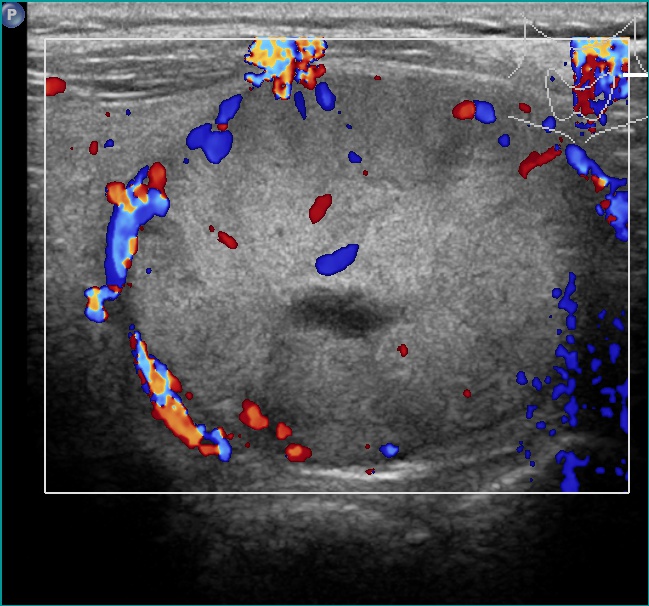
Thyroid and neck sonography.
Image 1: Colour flow Doppler.
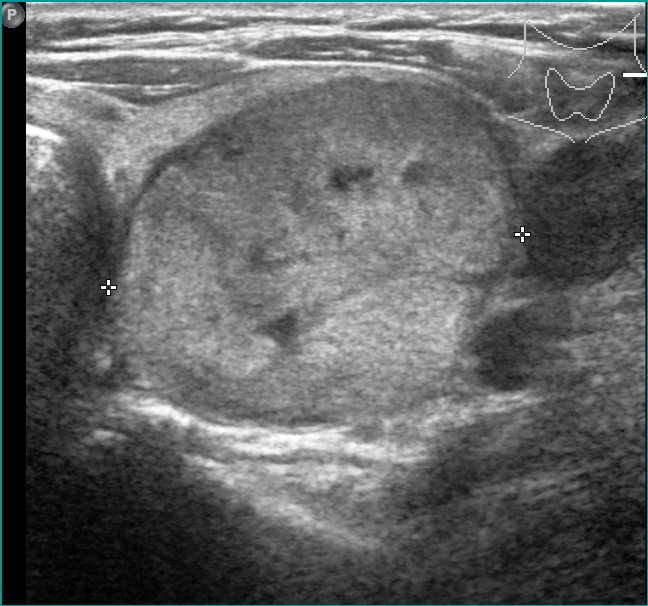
Image 2: Grey-scale, transverse, with calipers.
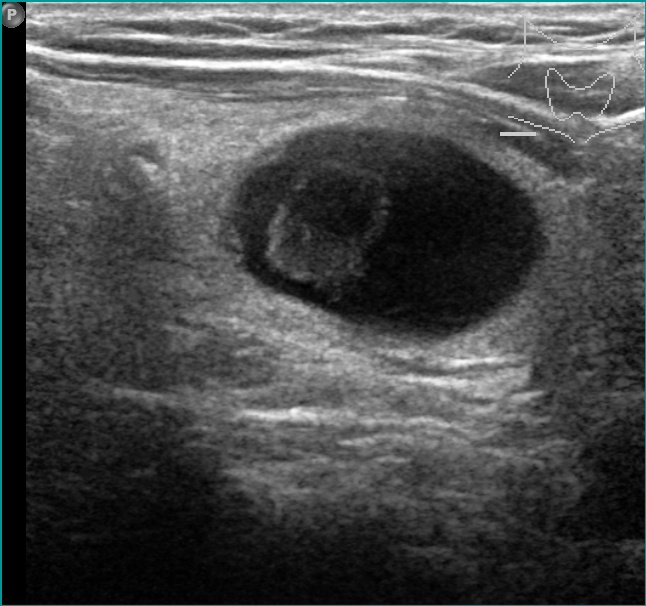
Image 3: Grey-scale.
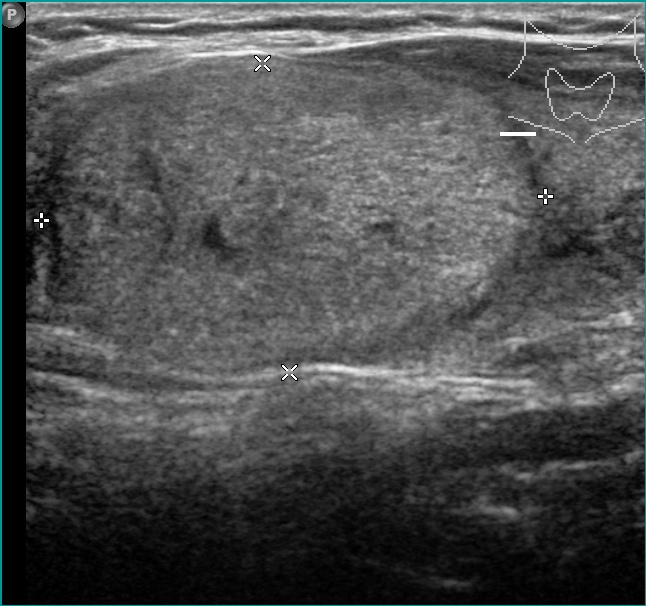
Image 4: Grey-scale, with calipers.
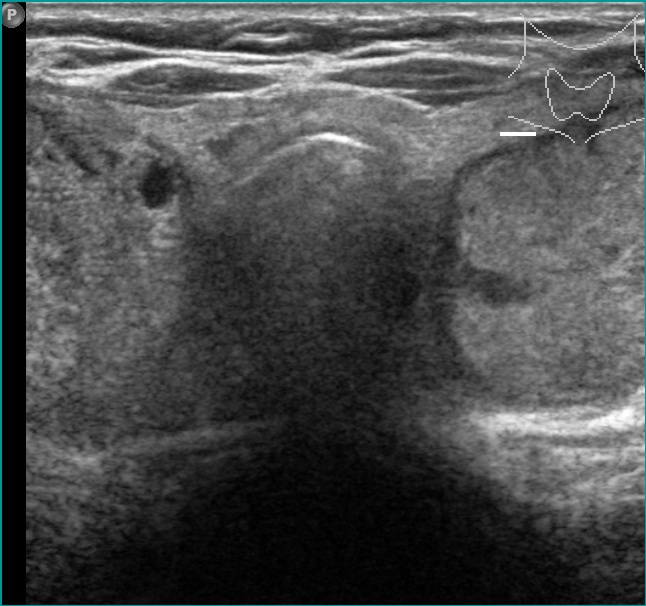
Image 5: Grey-scale, transverse.
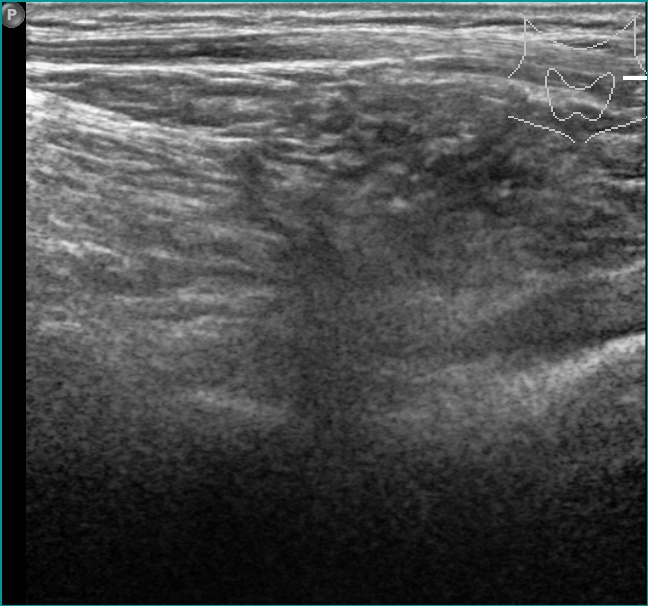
Image 6: Grey-scale.
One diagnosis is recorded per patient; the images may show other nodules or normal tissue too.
Postoperative pathology: malignant.